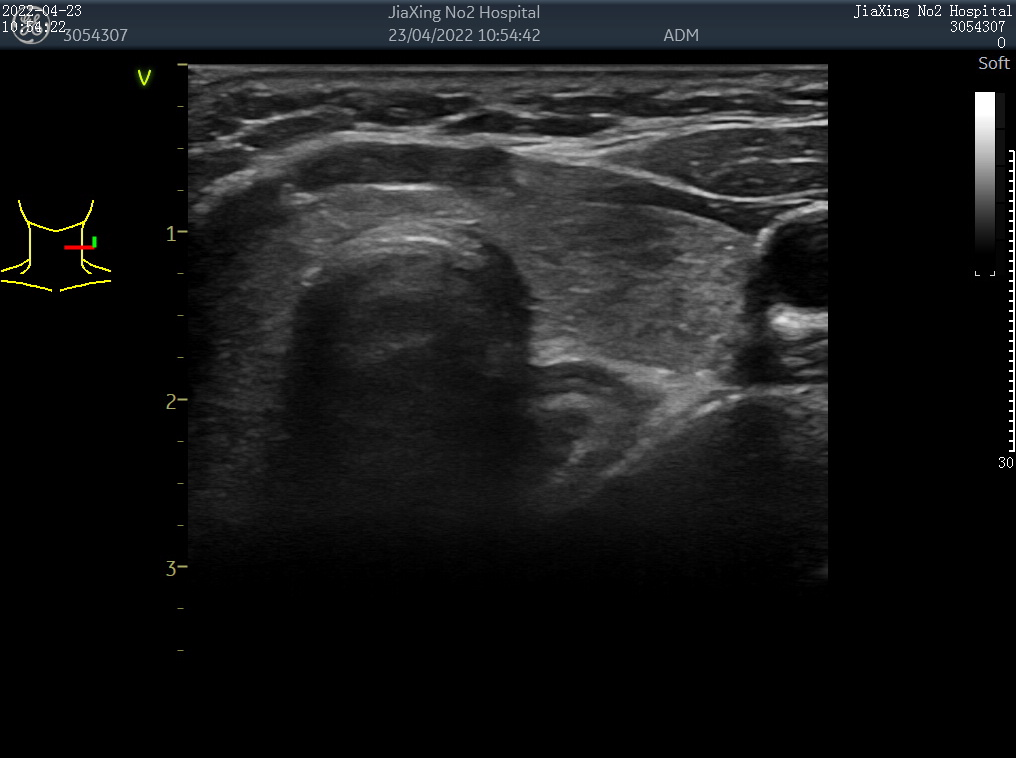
Ultrasound of the thyroid and neck.
Image 1: Grey-scale, transverse.
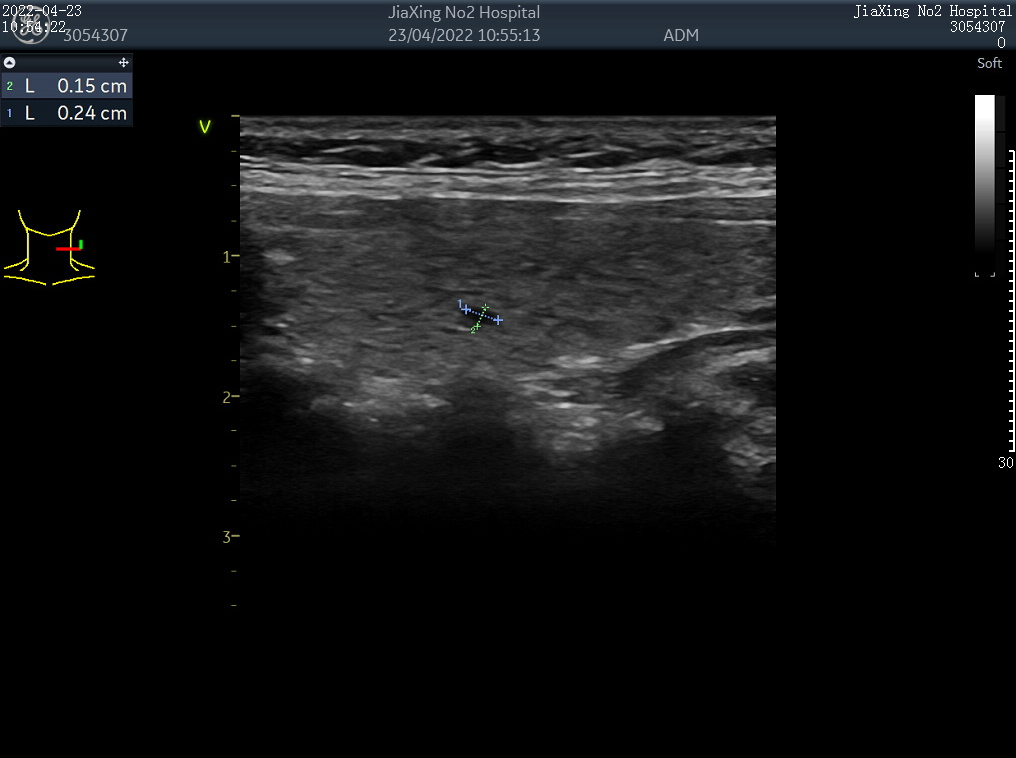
Image 2: Grey-scale, calipers placed.
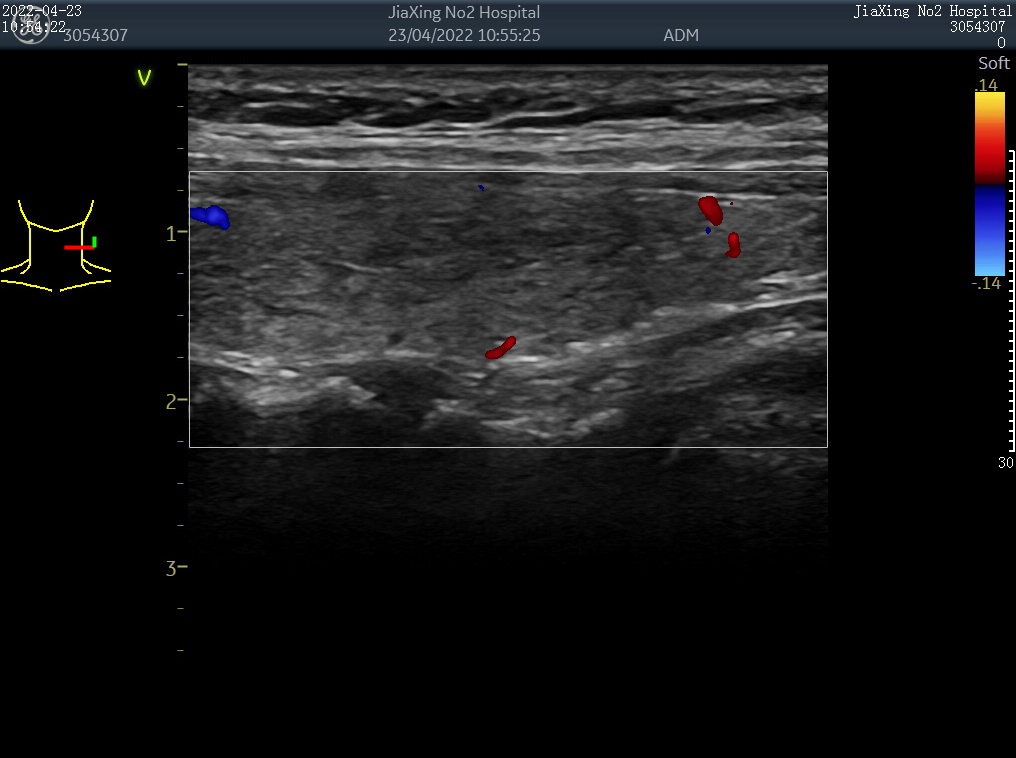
Image 3: Colour Doppler.
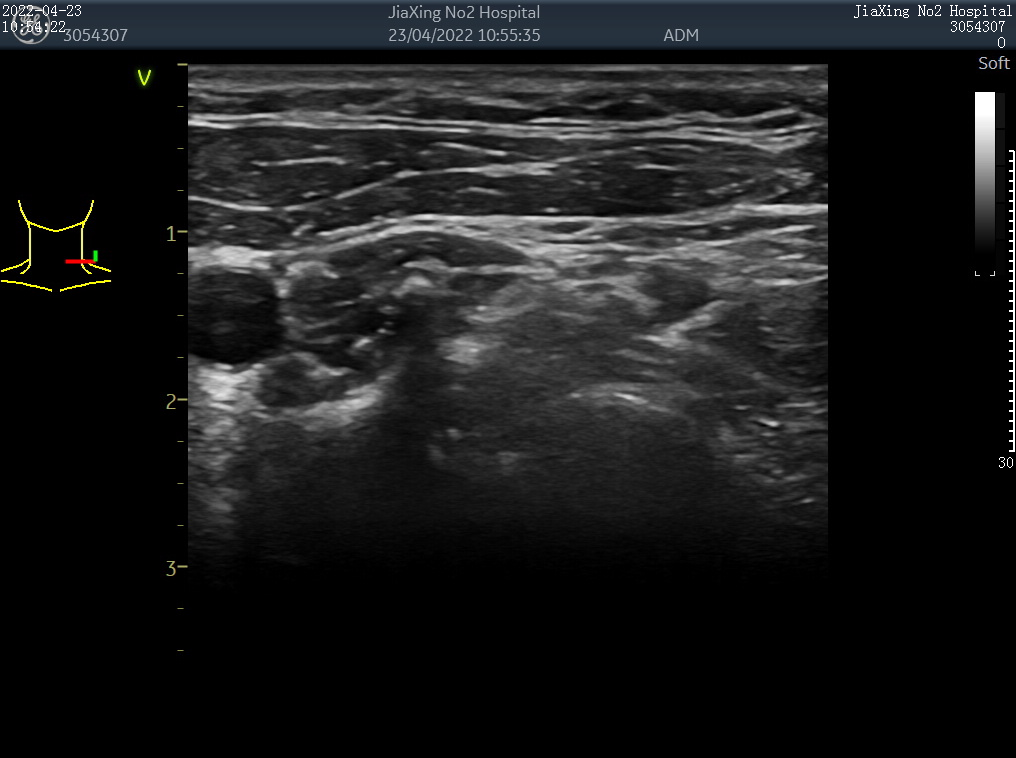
Image 4: Grey-scale.
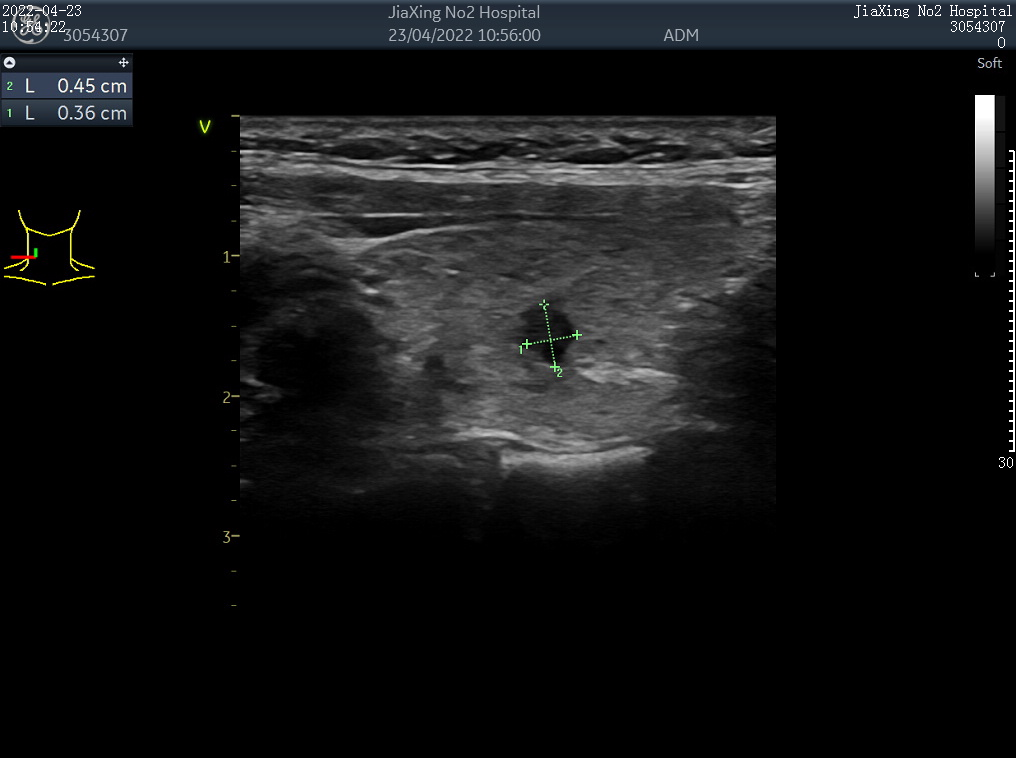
Image 5: Grey-scale, calipers placed.
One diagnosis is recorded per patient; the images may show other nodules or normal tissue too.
The thyroid tissue removed at surgery was malignant on histology.